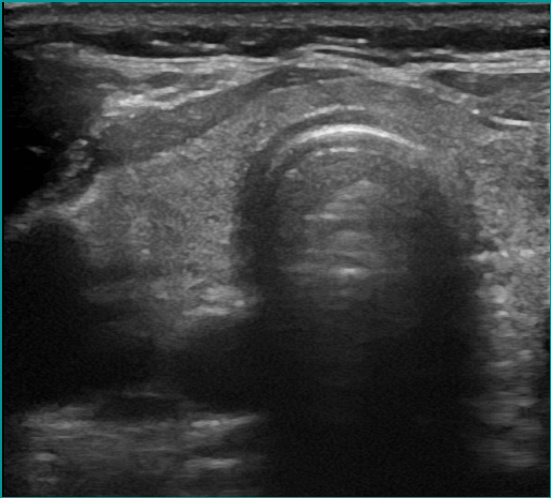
Thyroid and neck sonography.
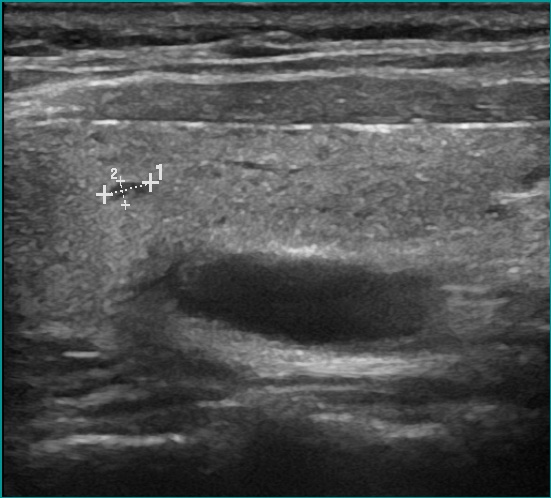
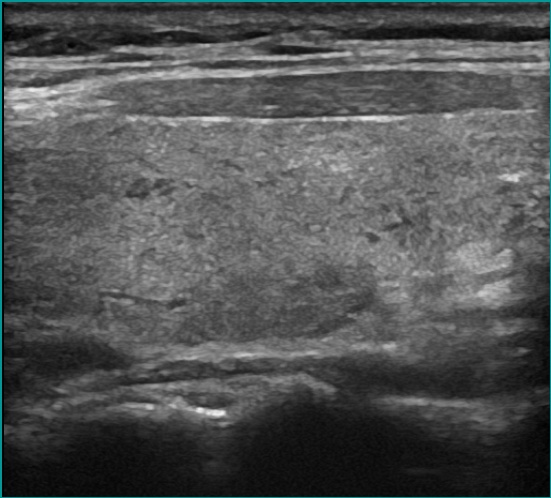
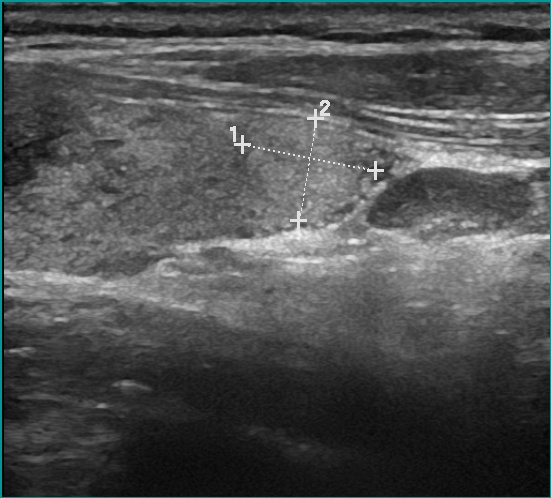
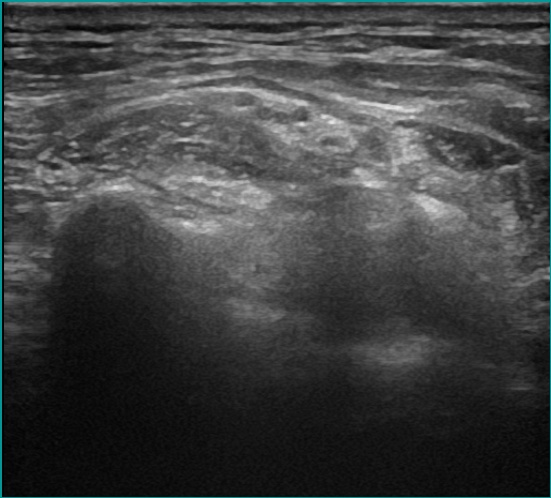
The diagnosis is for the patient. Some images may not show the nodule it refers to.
{"images": [{"image": 1, "mode": "B-mode", "plane": "transverse", "calipers": false}, {"image": 2, "mode": "B-mode", "plane": "longitudinal", "calipers": true}, {"image": 3, "mode": "B-mode", "plane": "longitudinal", "calipers": false}, {"image": 4, "mode": "B-mode", "plane": null, "calipers": true}, {"image": 5, "mode": "B-mode", "plane": null, "calipers": false}], "surgical_pathology": "malignant"}